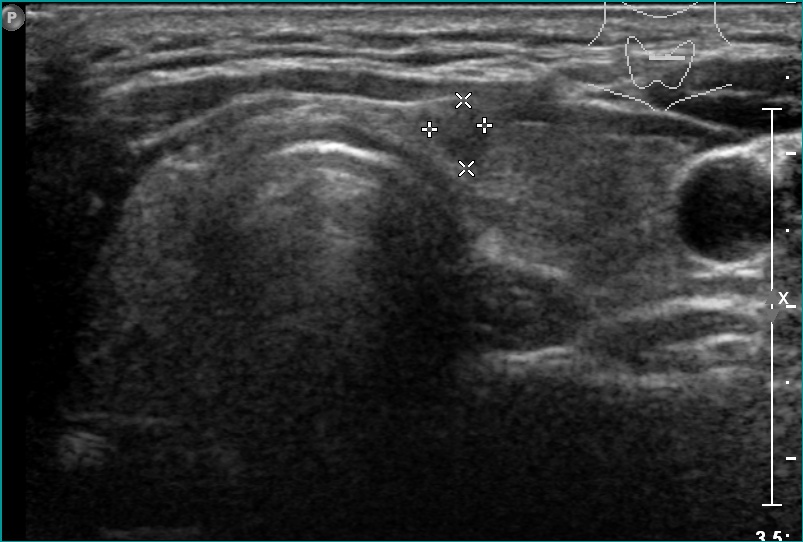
Ultrasound of the thyroid and neck.
Image 1: Grey-scale, transverse, with calipers.
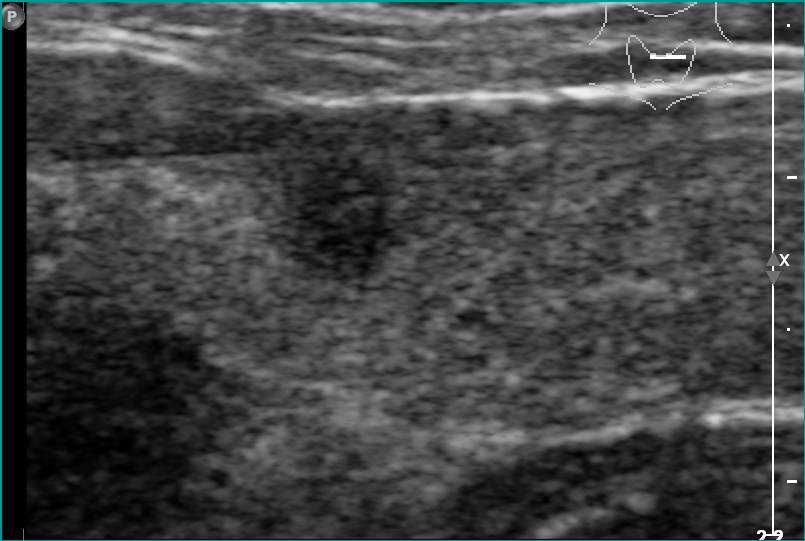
Image 2: Grey-scale, transverse.
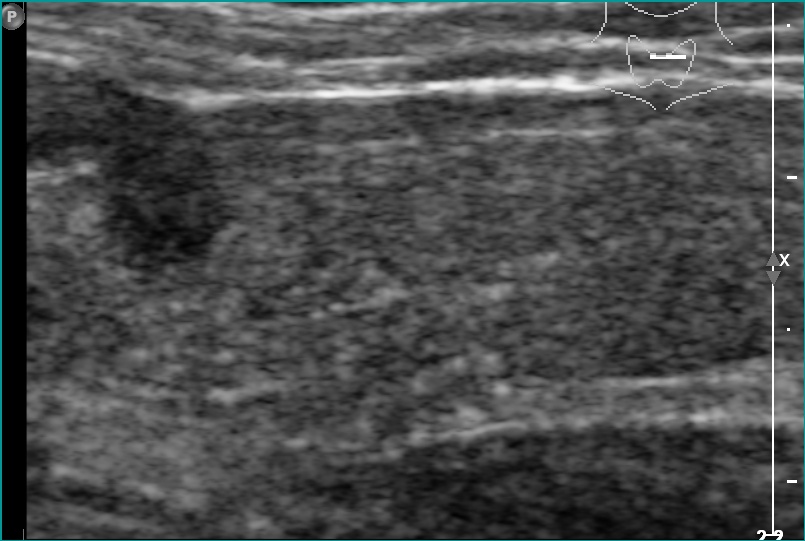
Image 3: Grey-scale.
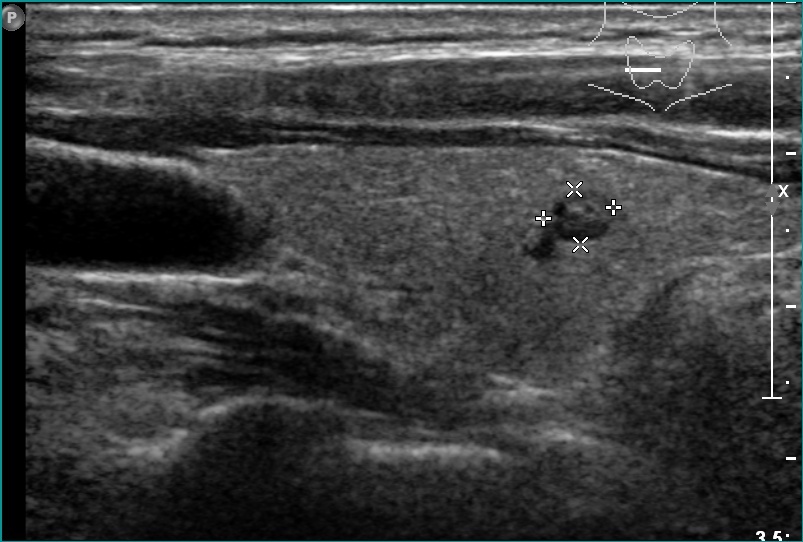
Image 4: Grey-scale, transverse, with calipers.
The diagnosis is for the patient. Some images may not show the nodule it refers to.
Pathology after thyroid surgery: malignant.